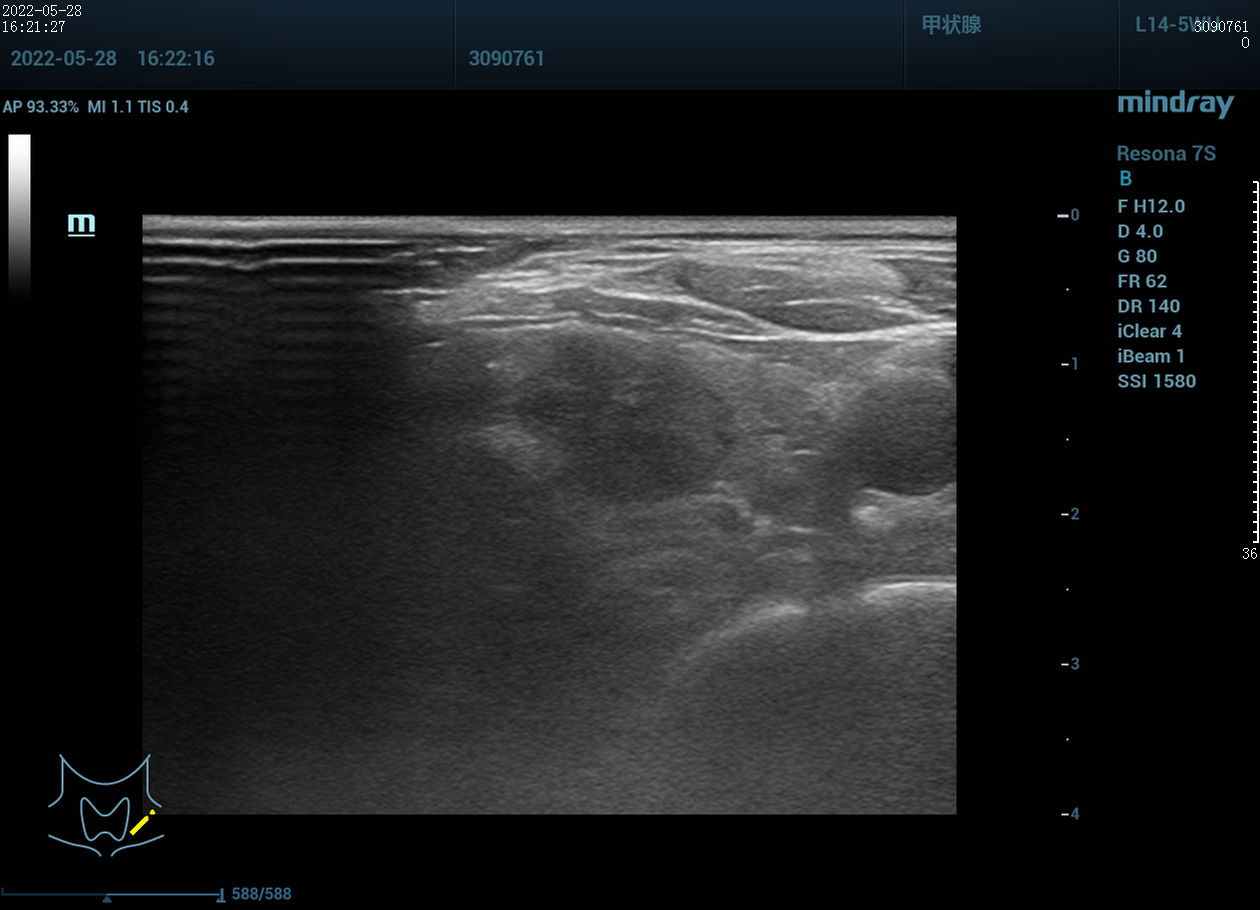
Thyroid and neck sonography.
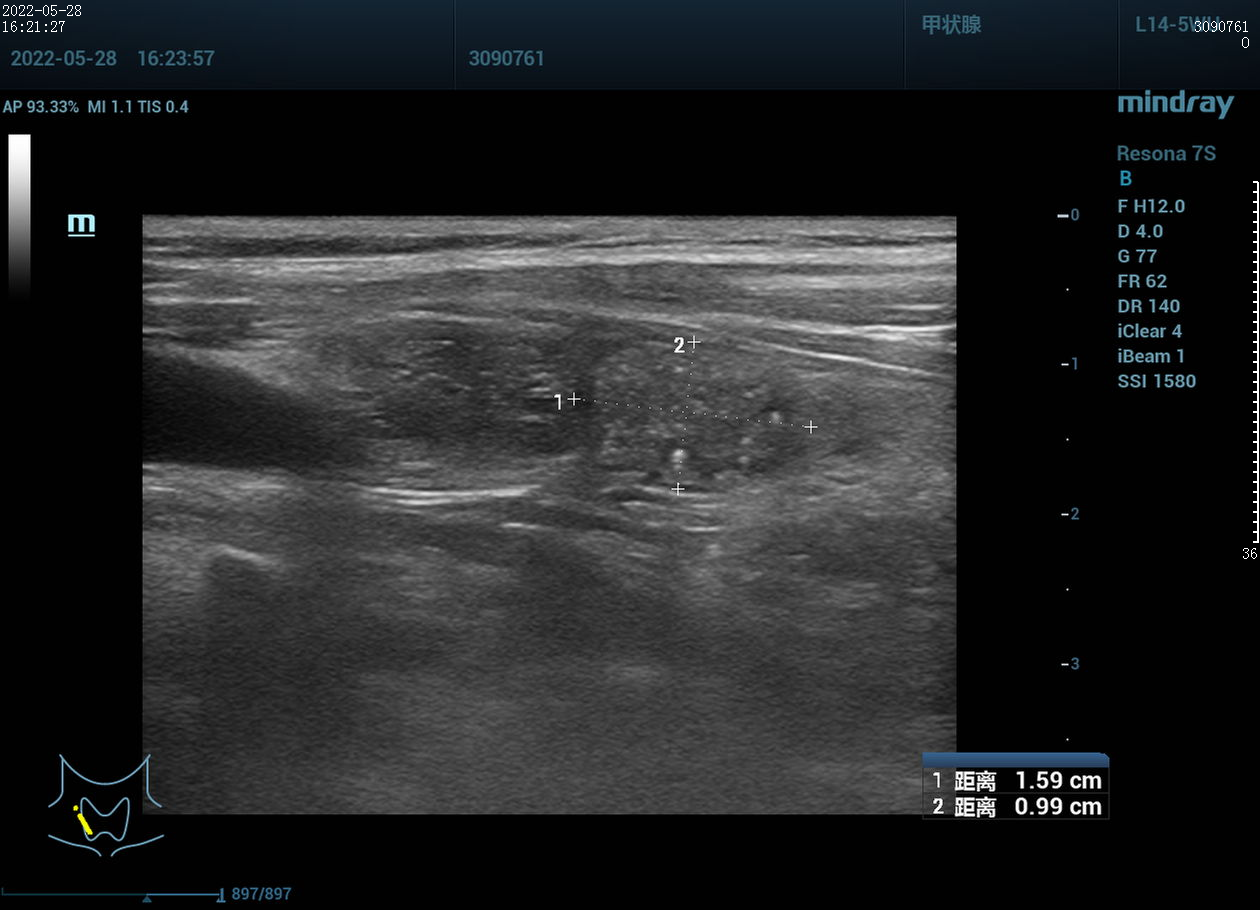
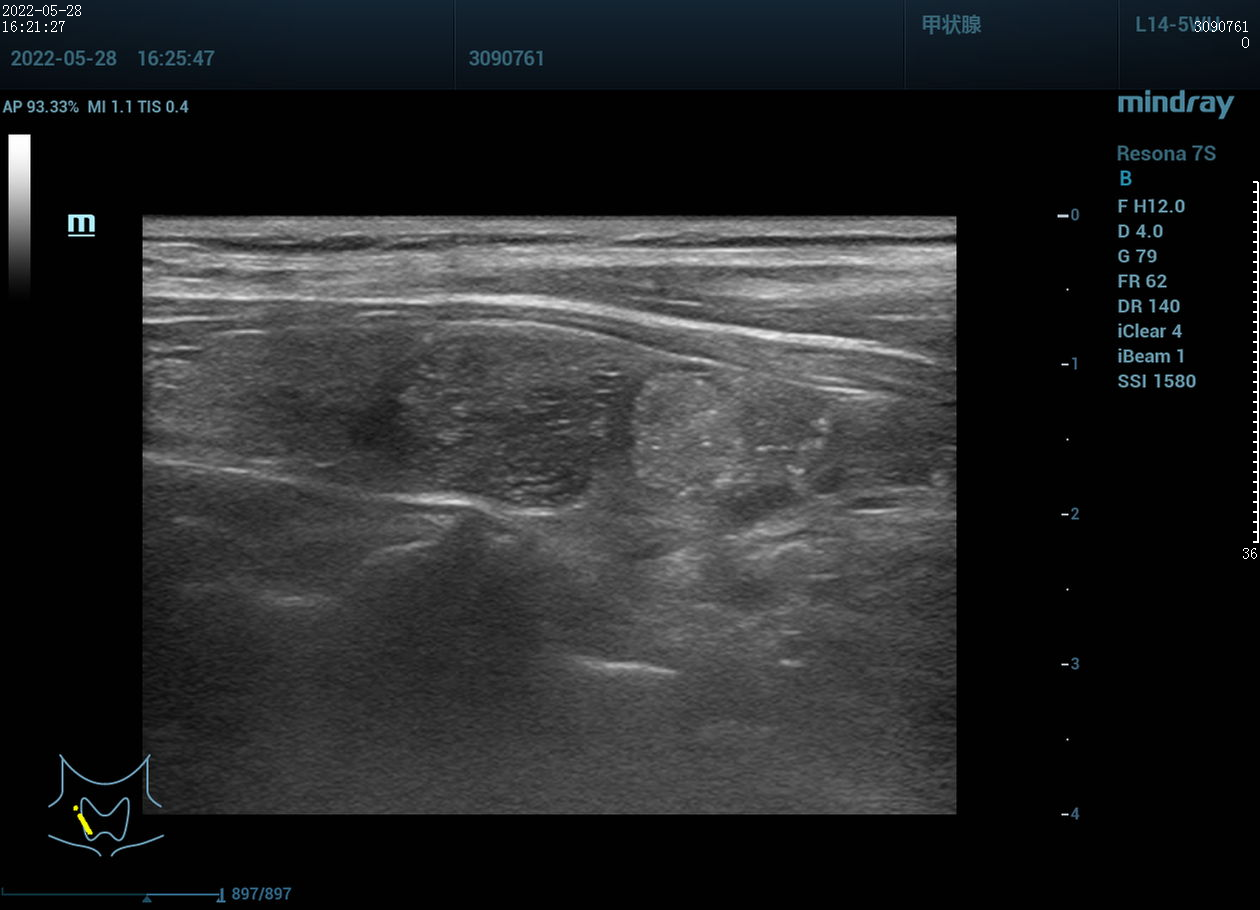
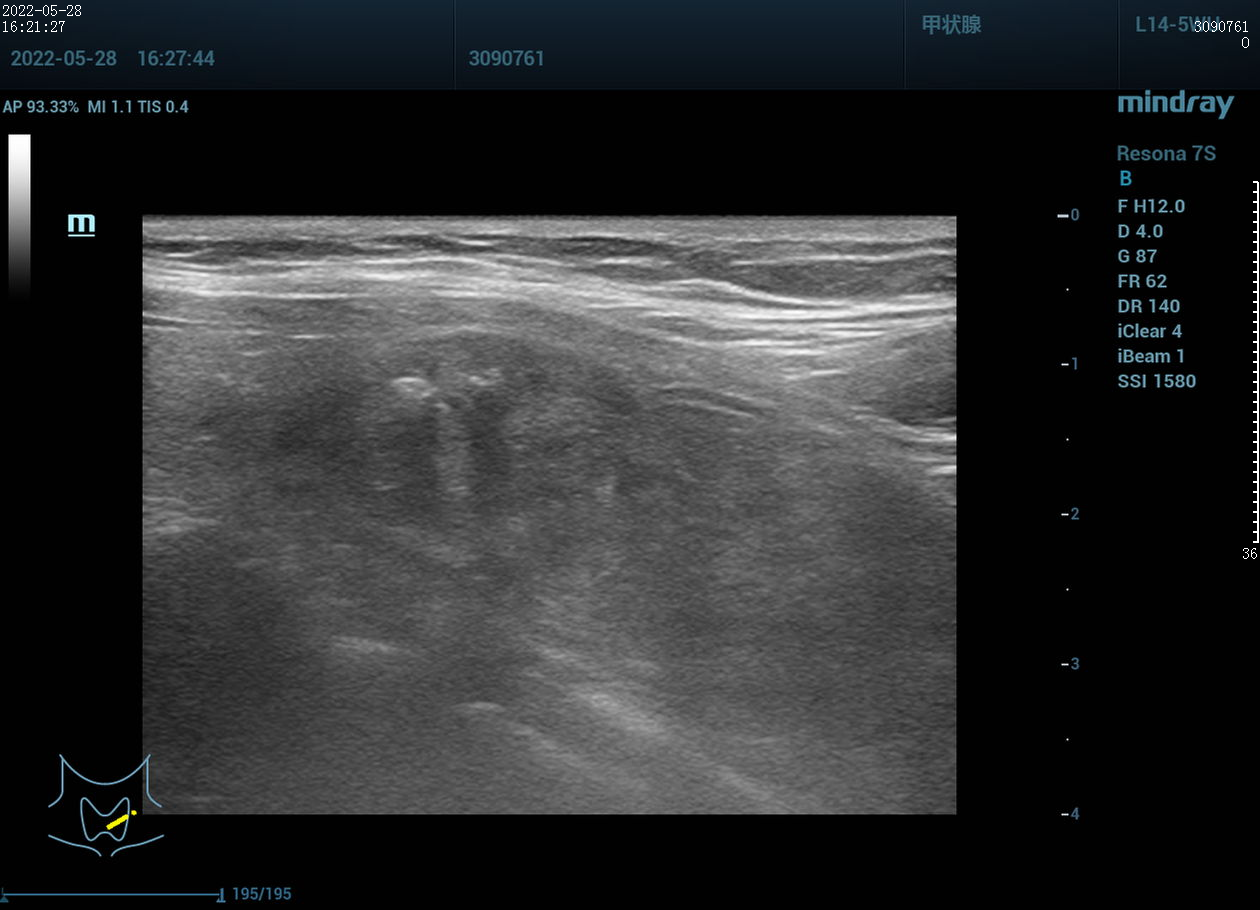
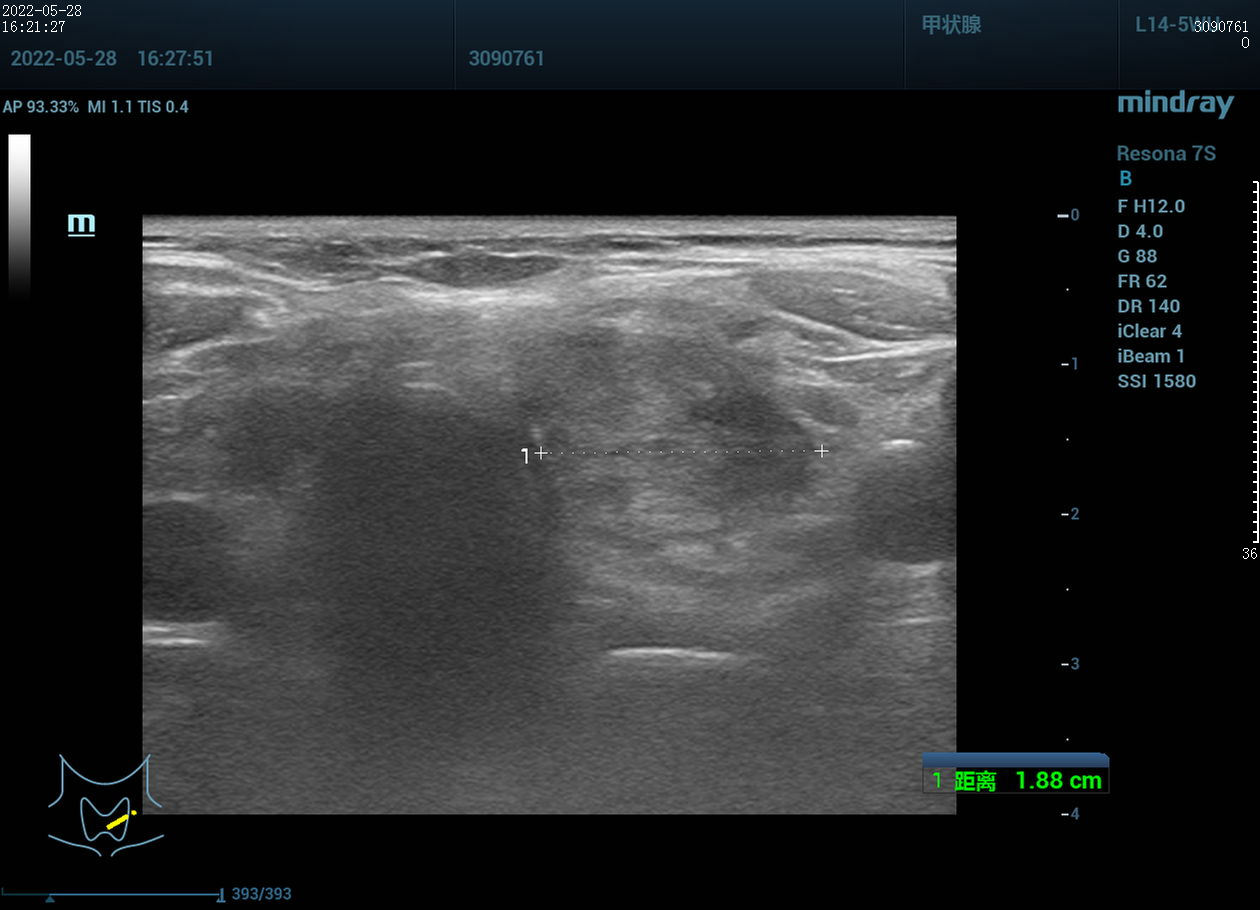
B-mode: all images. Transverse: image 5. Calipers are placed on images 2 and 5.
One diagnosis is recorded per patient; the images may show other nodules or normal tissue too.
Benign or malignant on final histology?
The patient had thyroid surgery, and histology showed benign disease.